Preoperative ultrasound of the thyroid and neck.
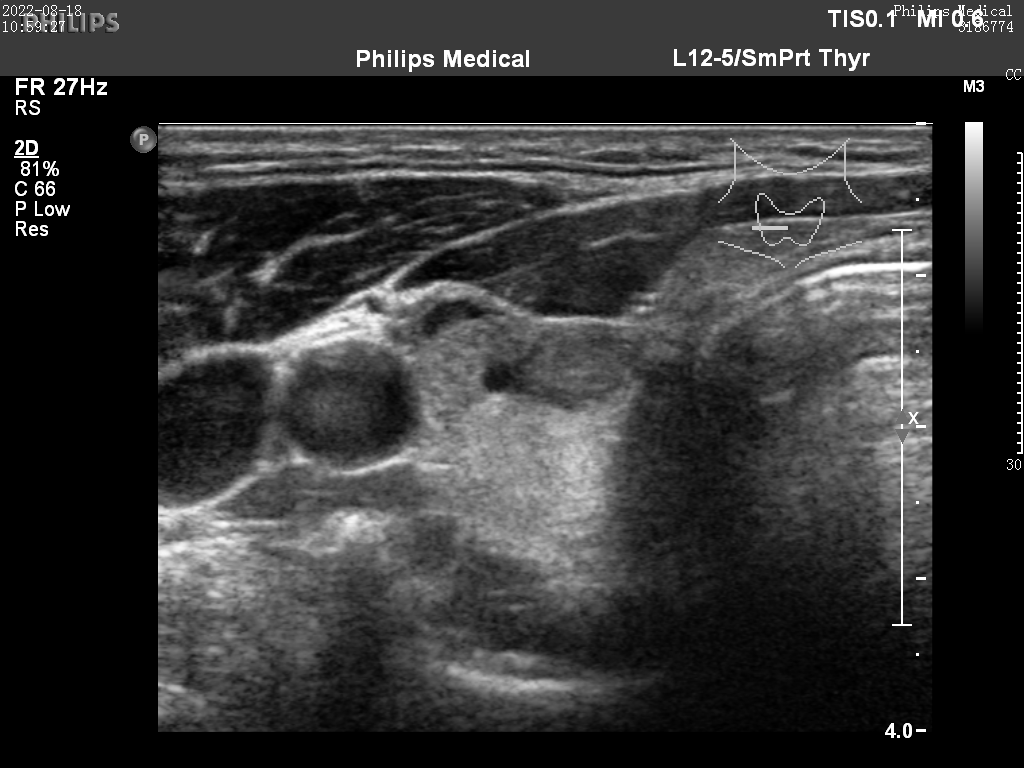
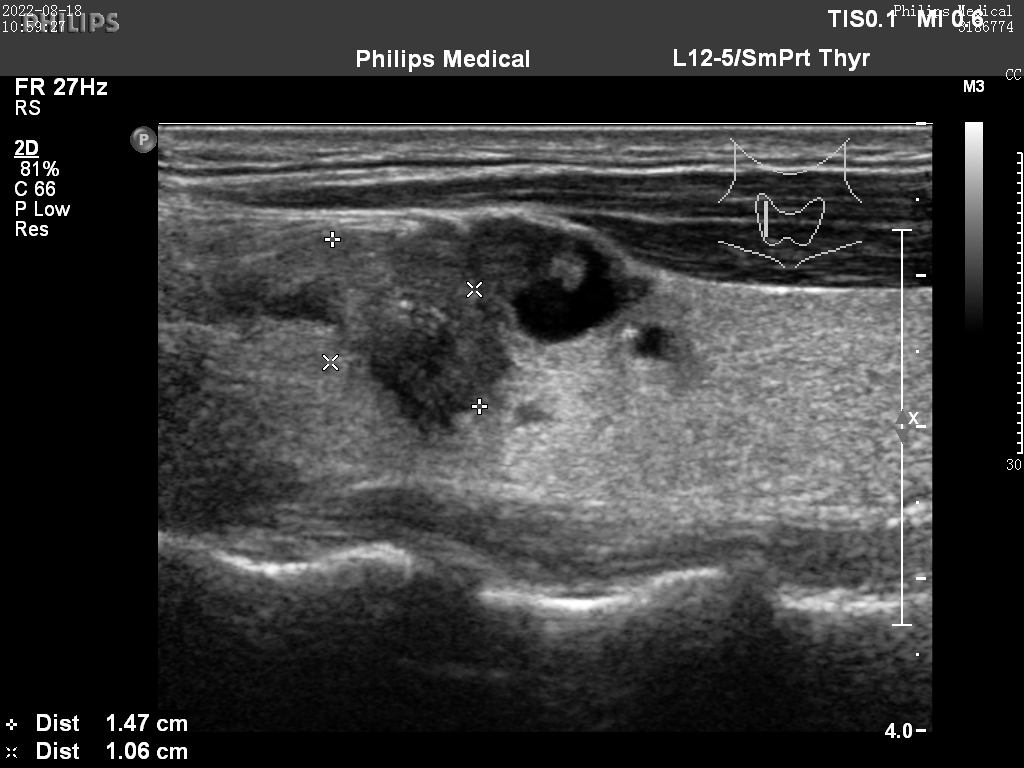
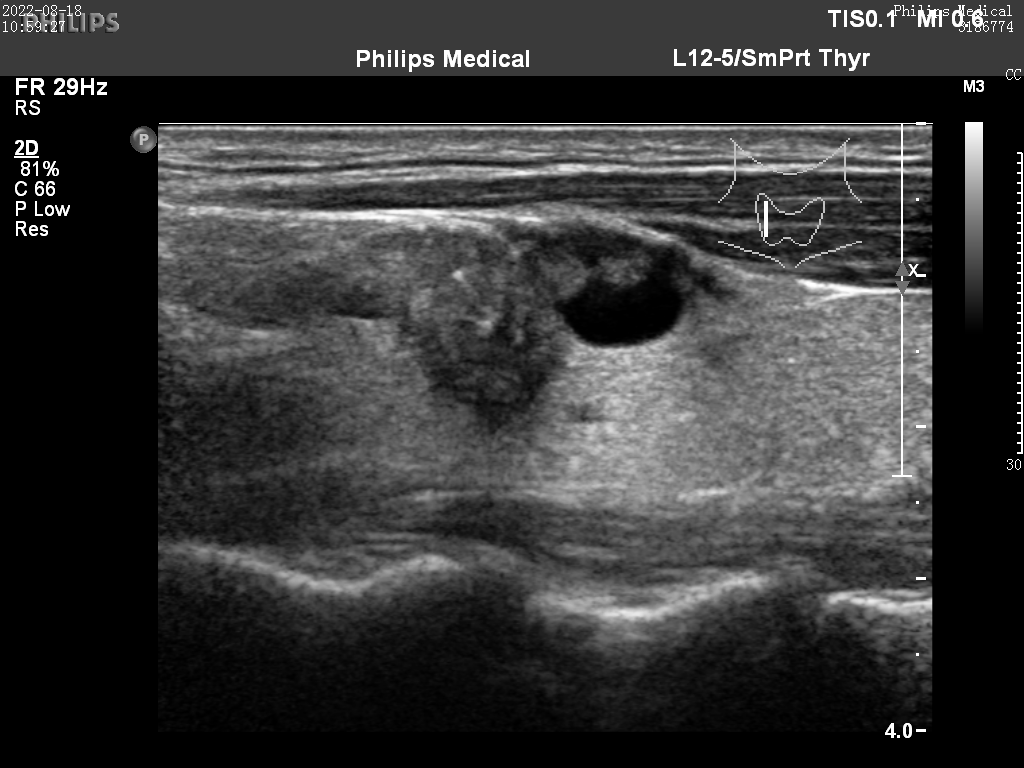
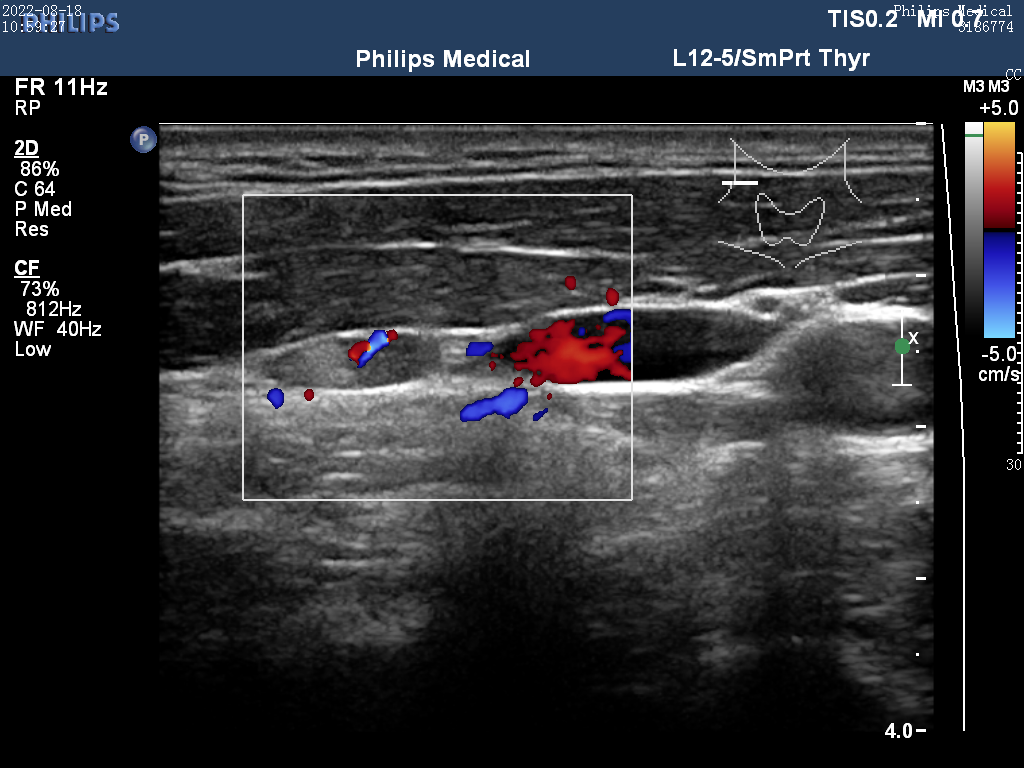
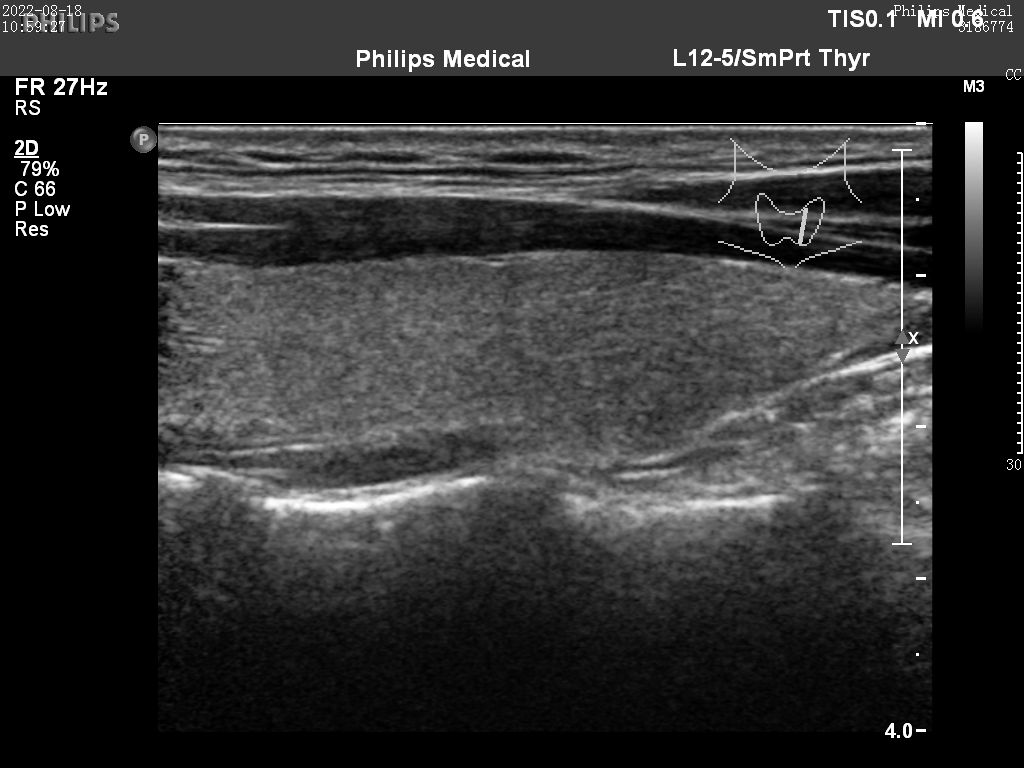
B-mode: images 1, 2, 3 and 5. Colour flow Doppler: image 4. Longitudinal: image 5. Calipers are placed on image 2.
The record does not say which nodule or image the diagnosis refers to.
Pathology after thyroid surgery: malignant.